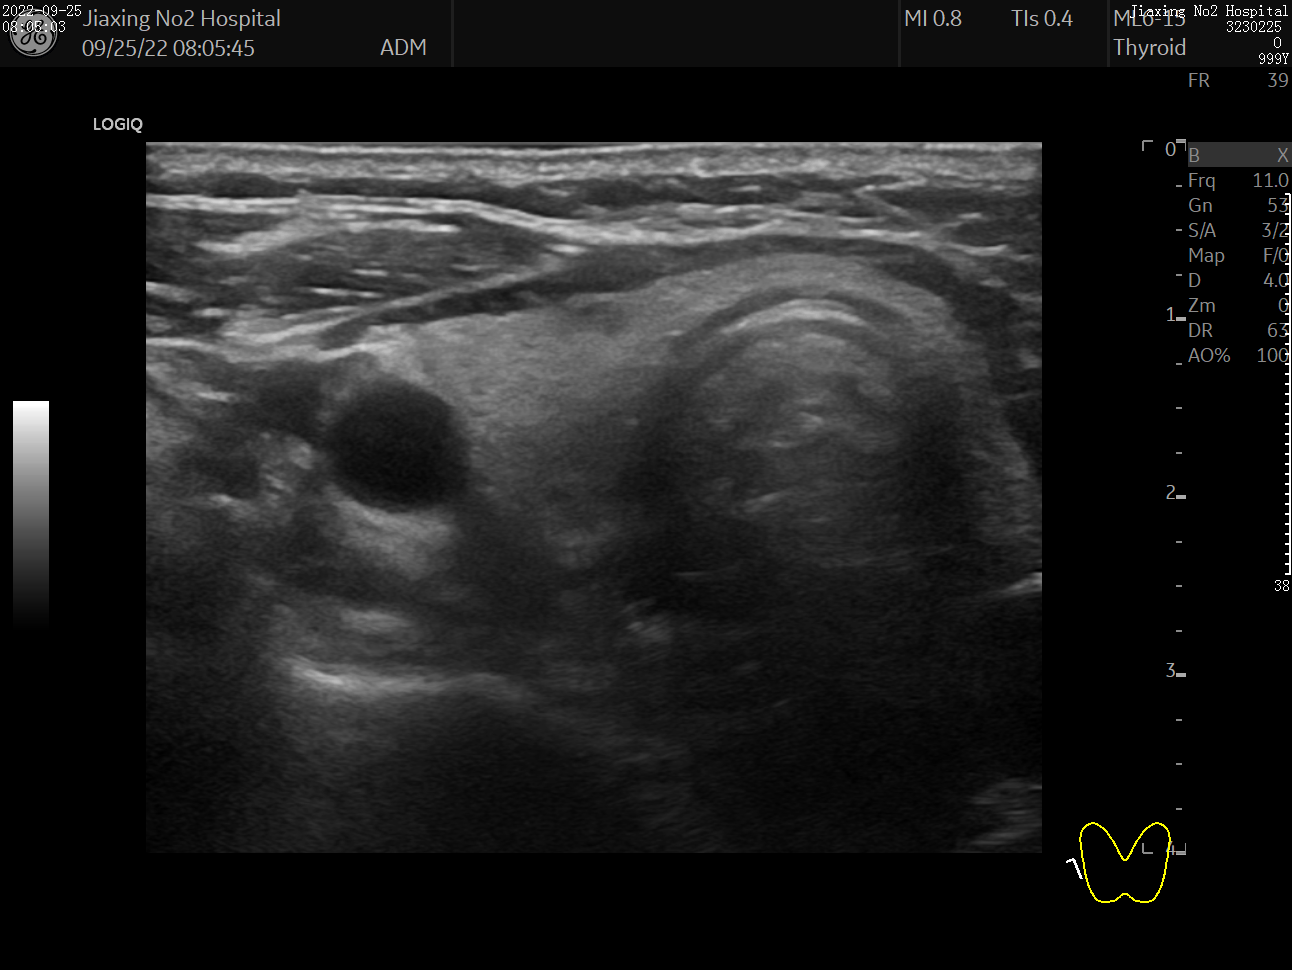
Thyroid ultrasound examination, with neck views.
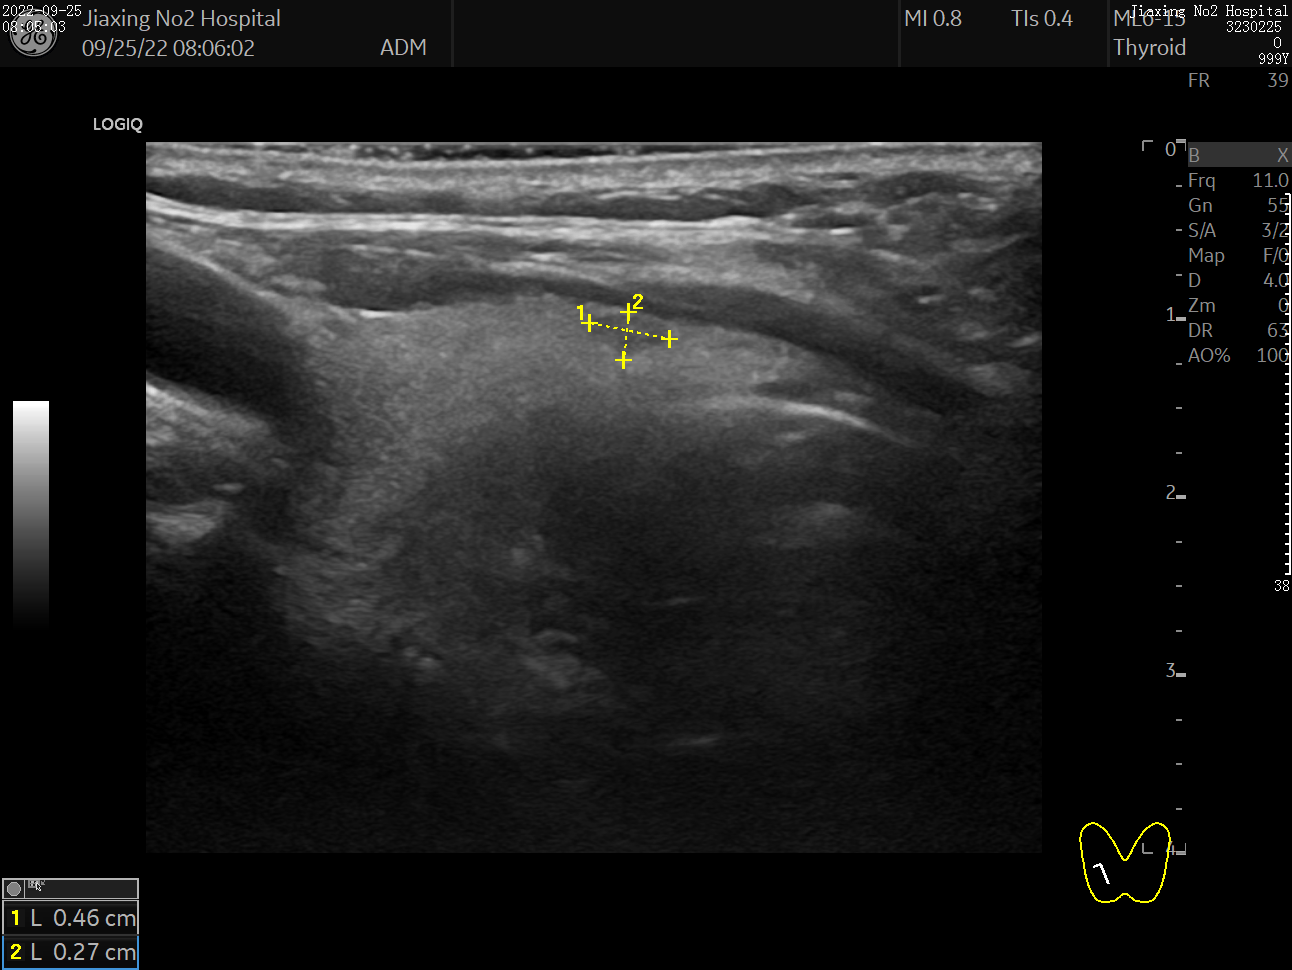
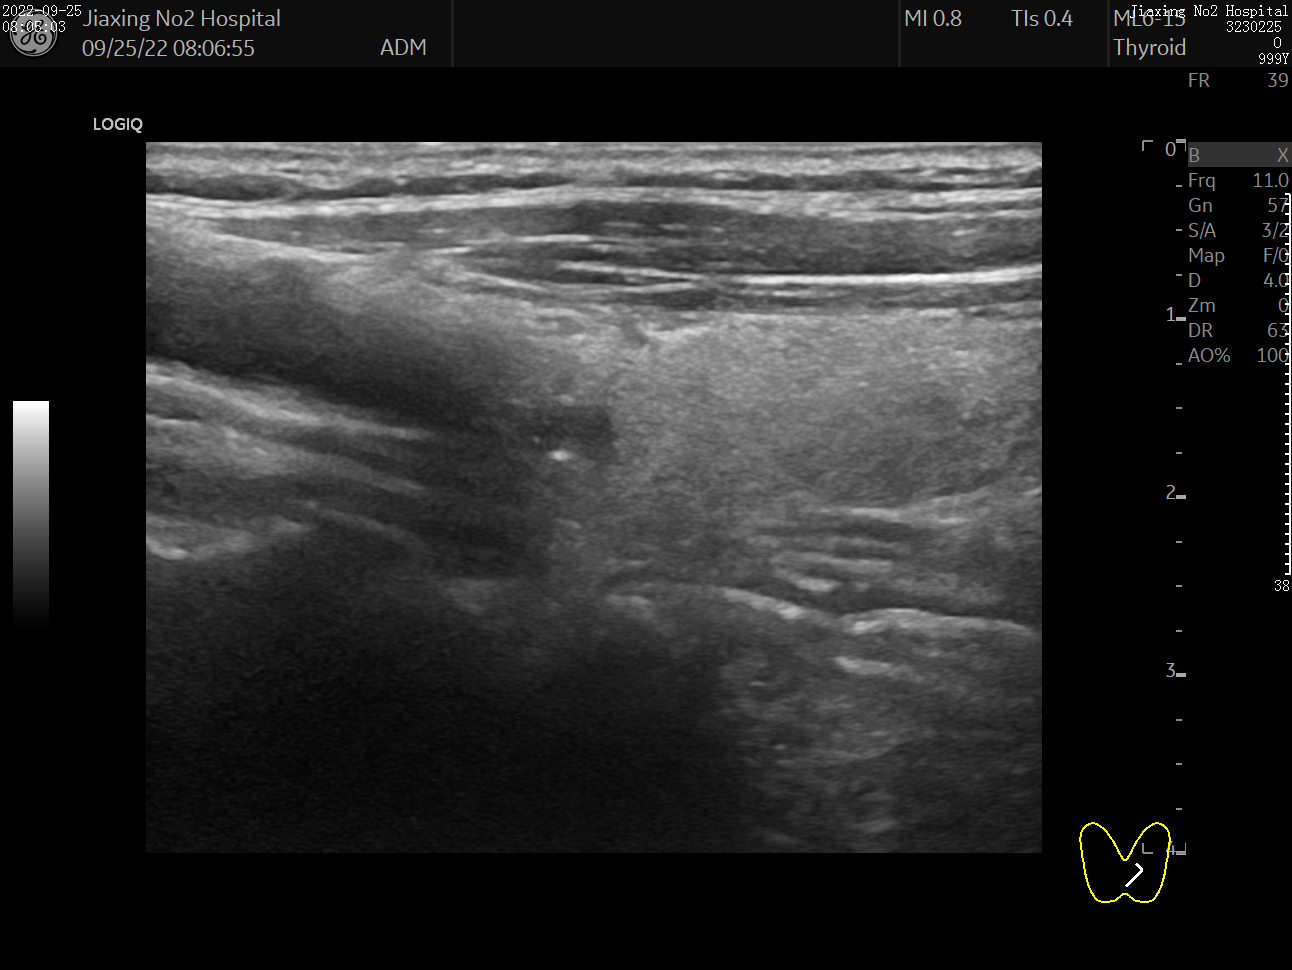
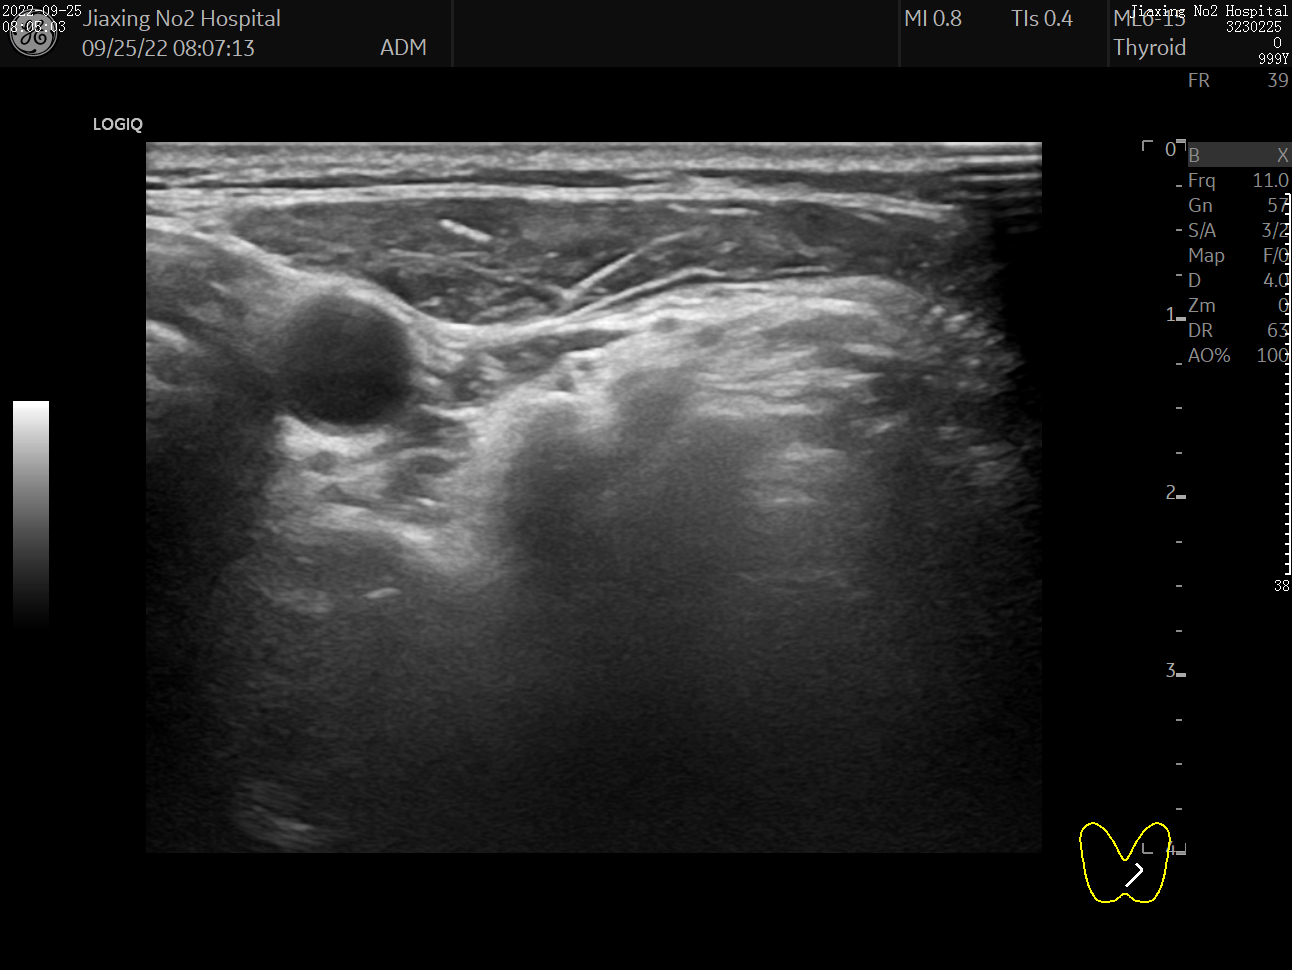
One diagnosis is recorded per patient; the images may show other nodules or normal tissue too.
{"images": [{"image": 1, "mode": "B-mode", "plane": "transverse", "calipers": false}, {"image": 2, "mode": "B-mode", "plane": "longitudinal", "calipers": true}, {"image": 3, "mode": "B-mode", "plane": "longitudinal", "calipers": false}, {"image": 4, "mode": "B-mode", "plane": null, "calipers": false}], "surgical_pathology": "benign"}